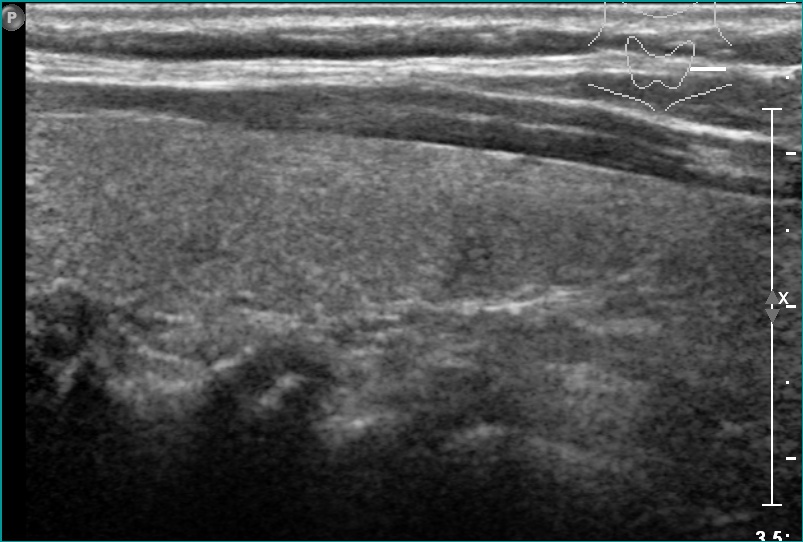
Ultrasound of the thyroid and neck.
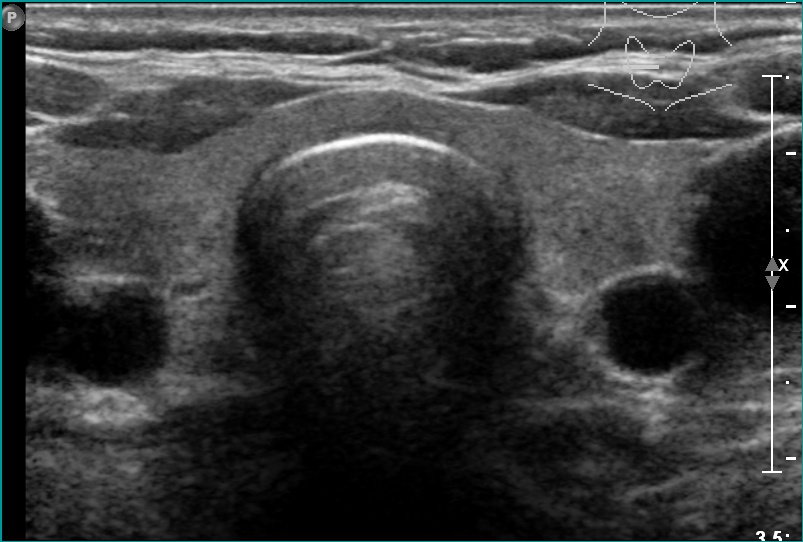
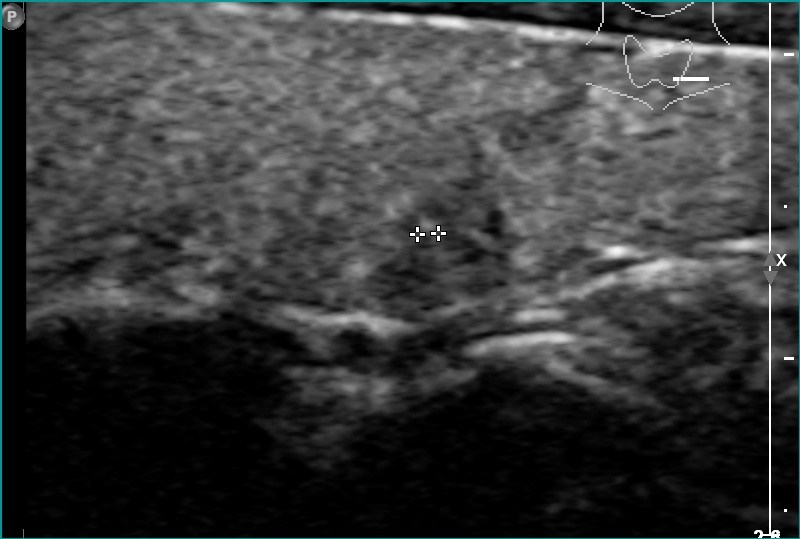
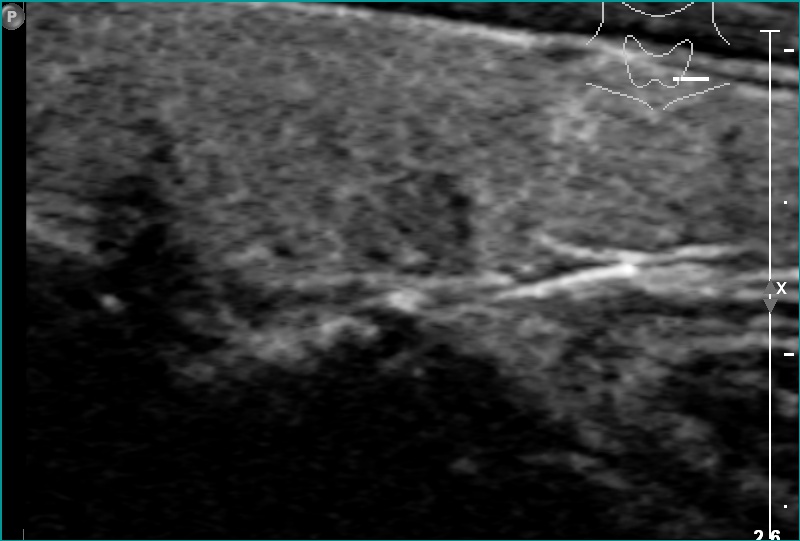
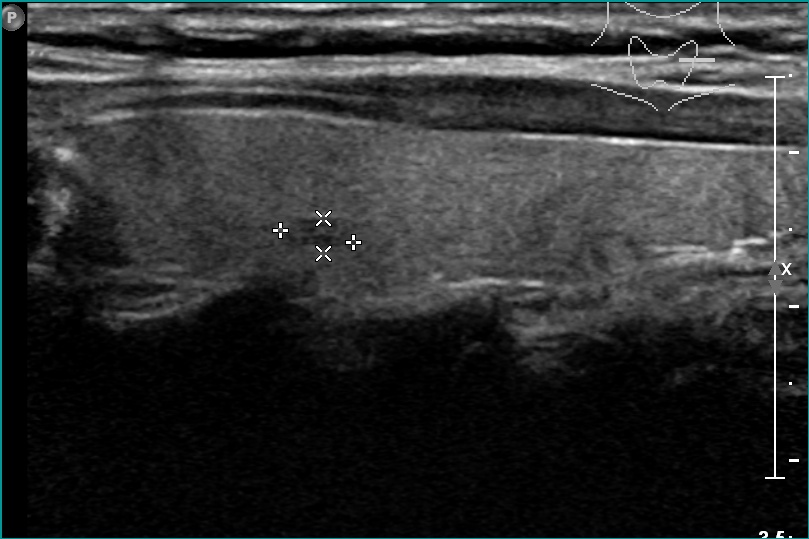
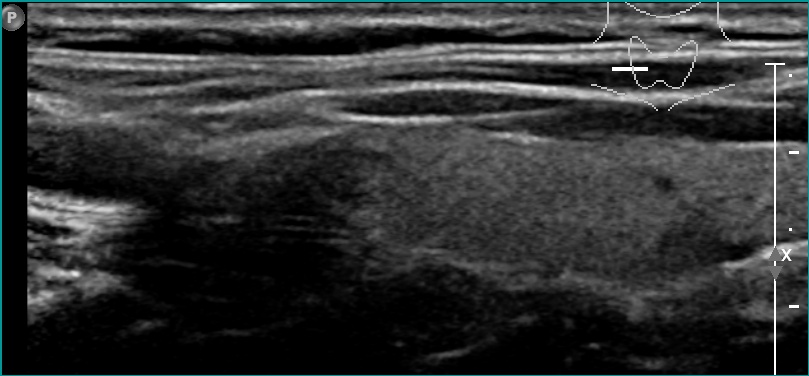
Grey-scale: all images. Transverse: images 2, 3 and 4. Longitudinal: image 5. Calipers on images 3 and 5.
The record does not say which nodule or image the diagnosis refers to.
Pathology outcome: benign.